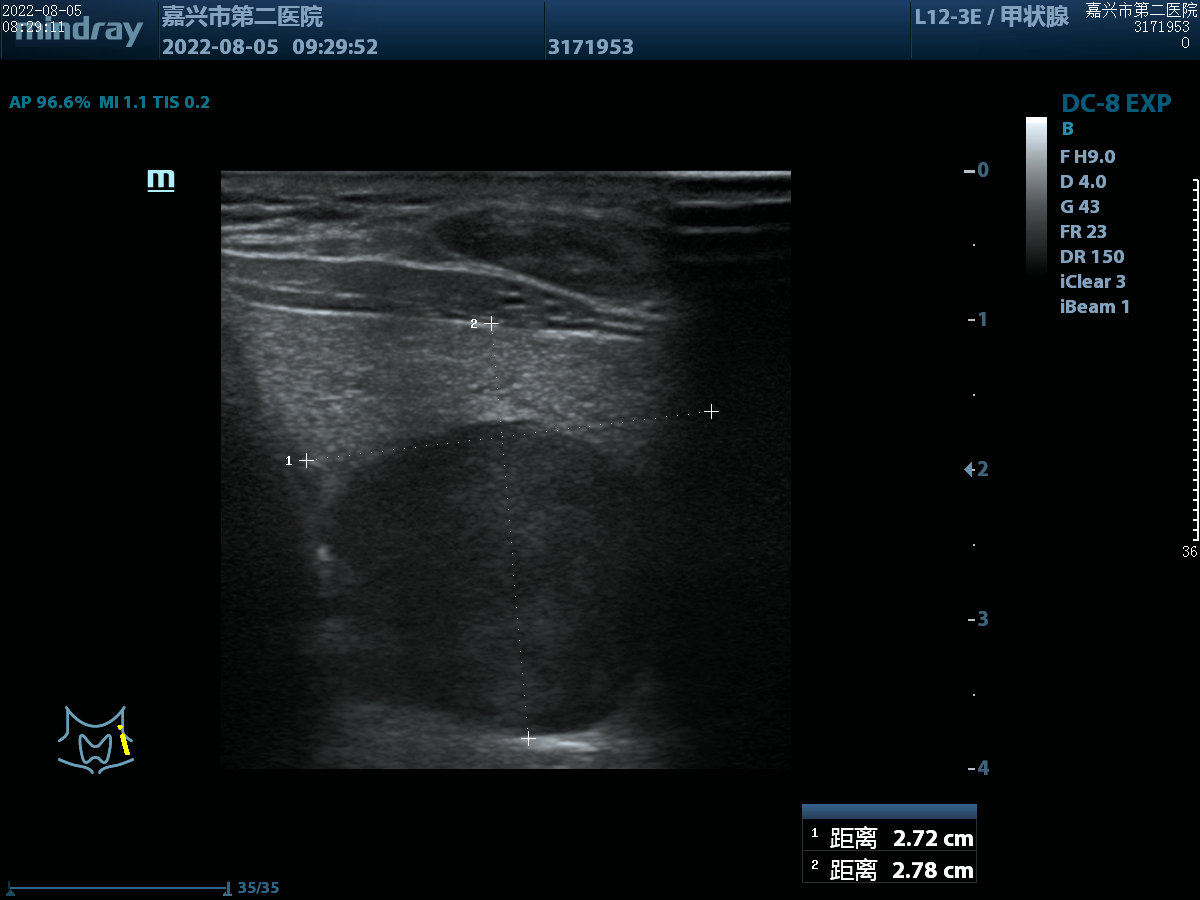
Thyroid sonography.
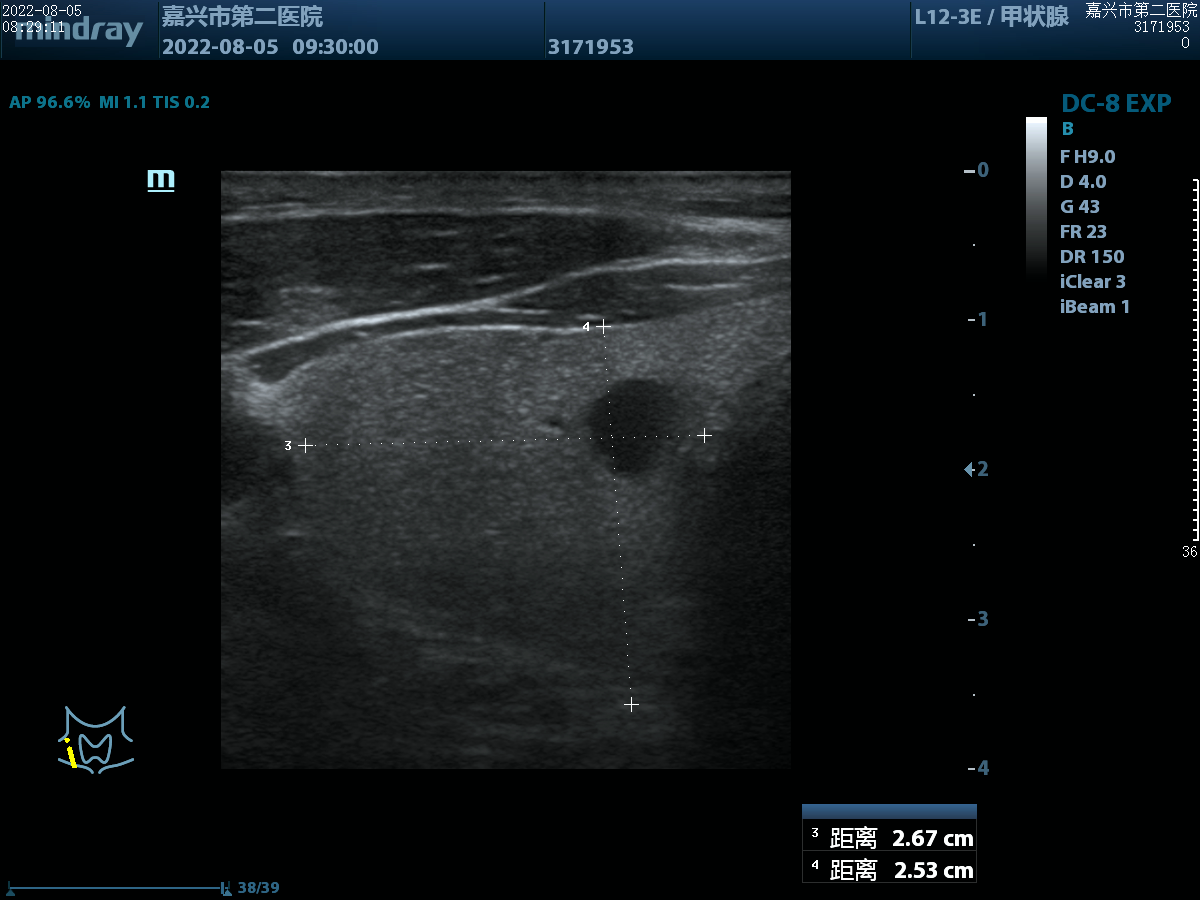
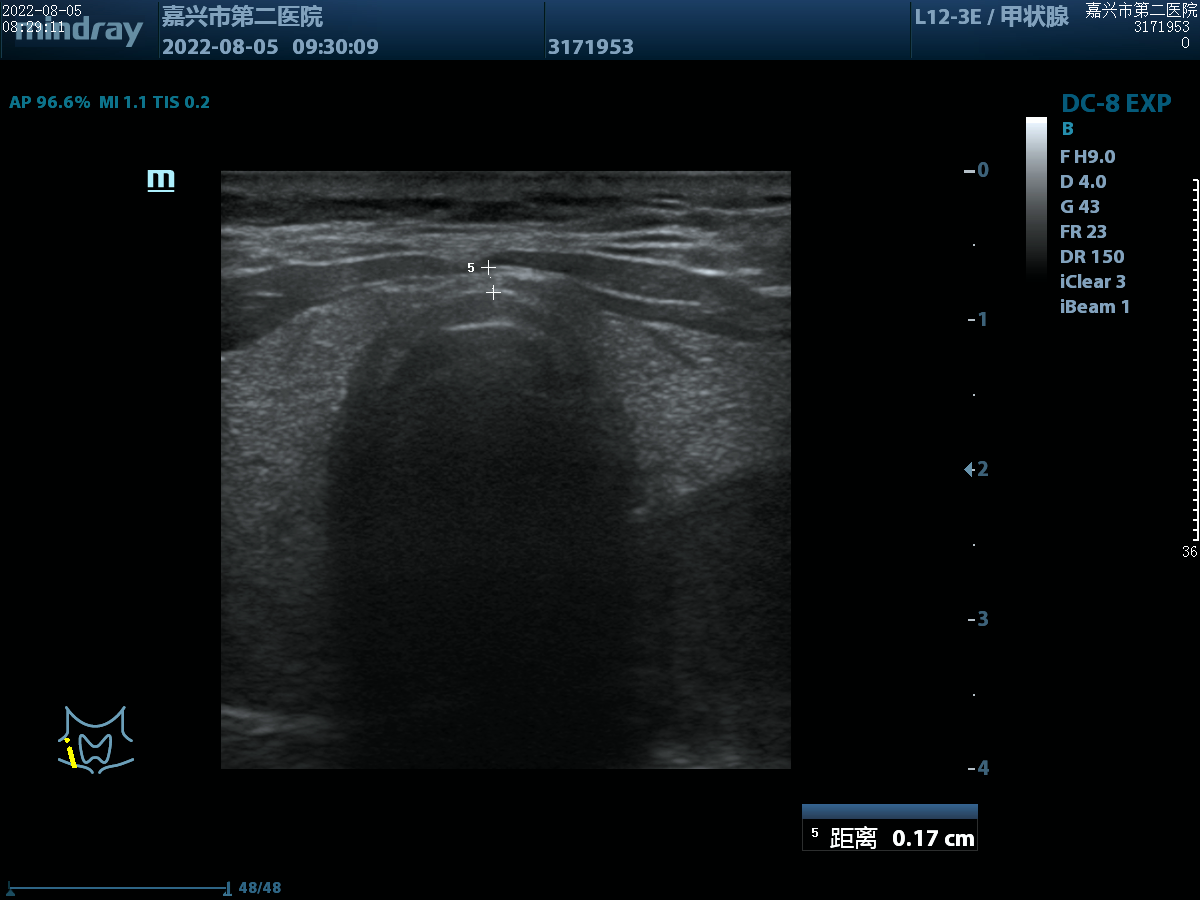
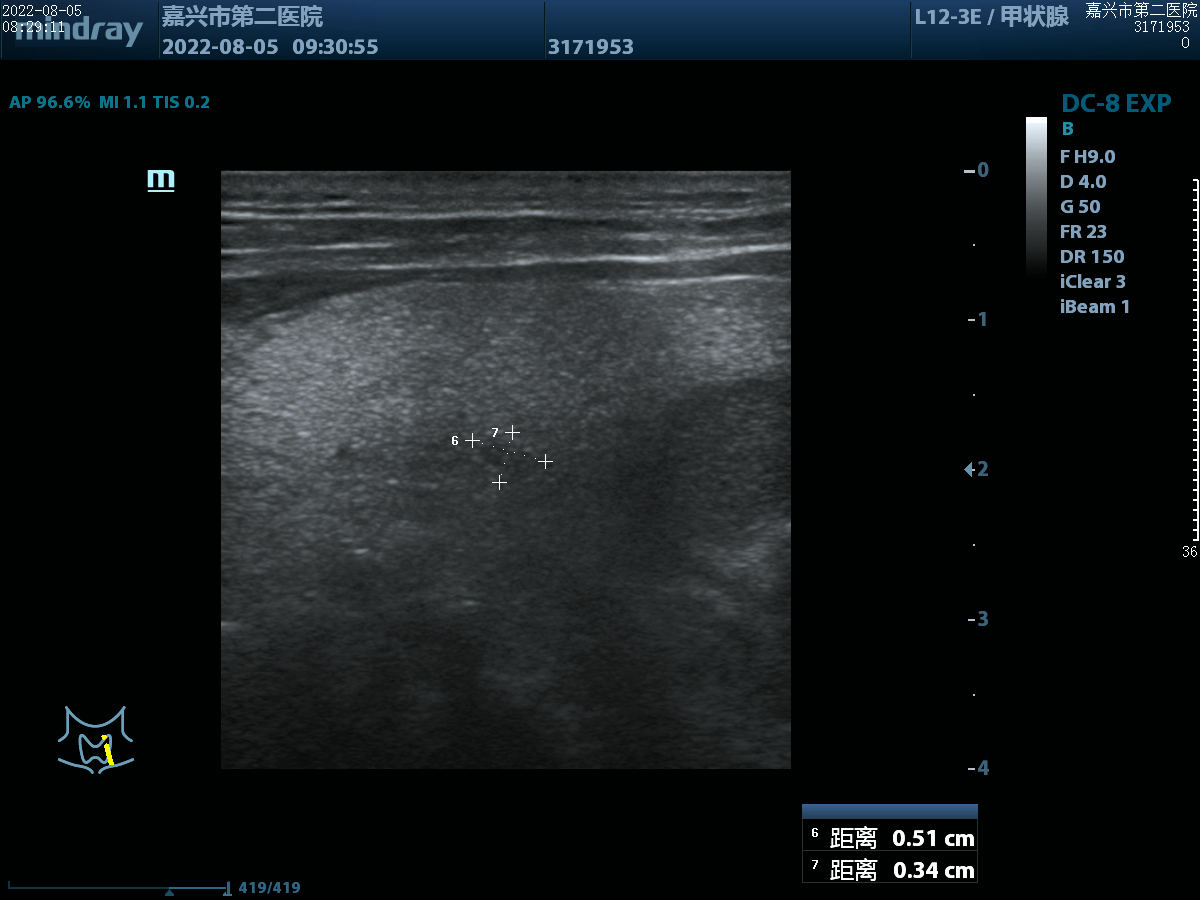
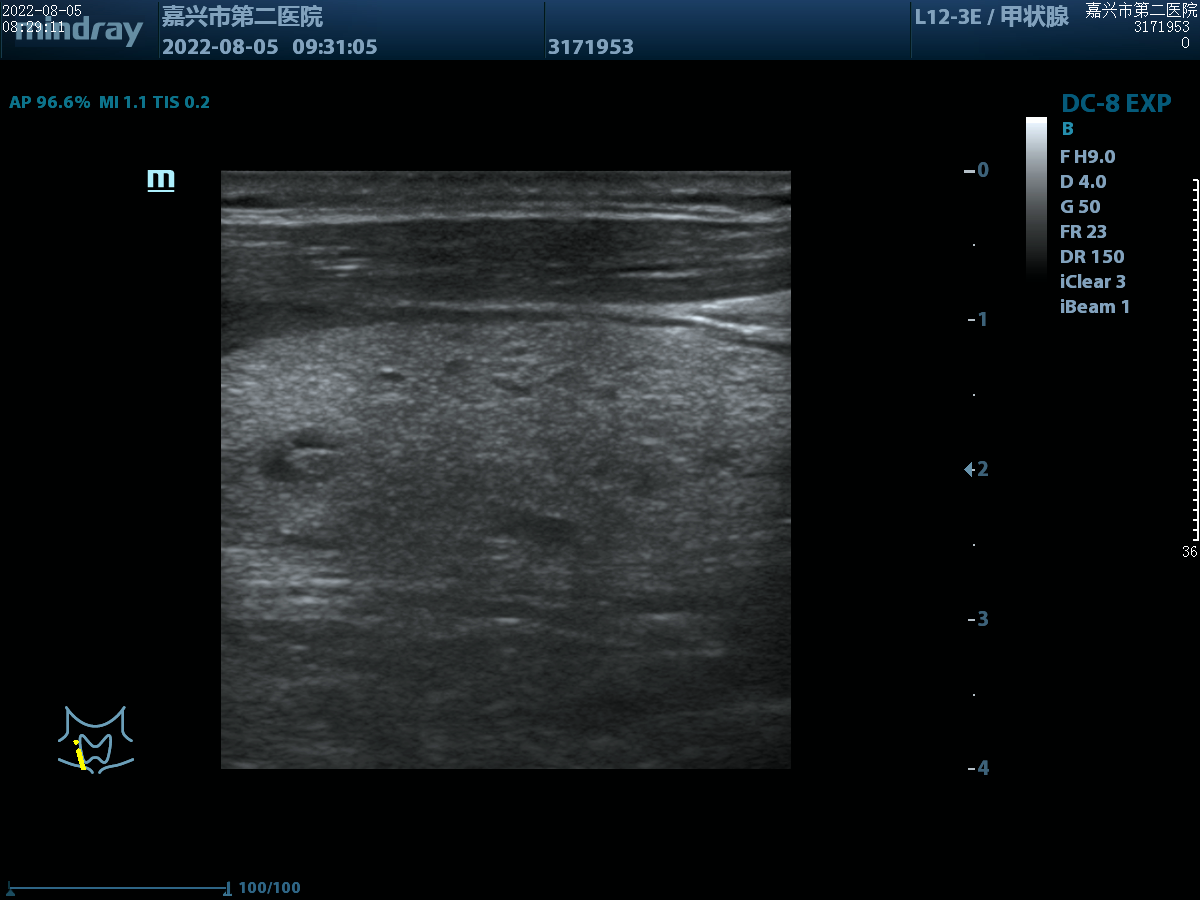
B-mode: all images. Transverse: image 3. Longitudinal: image 4. Calipers on images 1, 2, 3 and 4.
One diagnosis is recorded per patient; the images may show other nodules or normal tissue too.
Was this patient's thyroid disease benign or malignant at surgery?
The patient had thyroid surgery, and histology showed benign disease.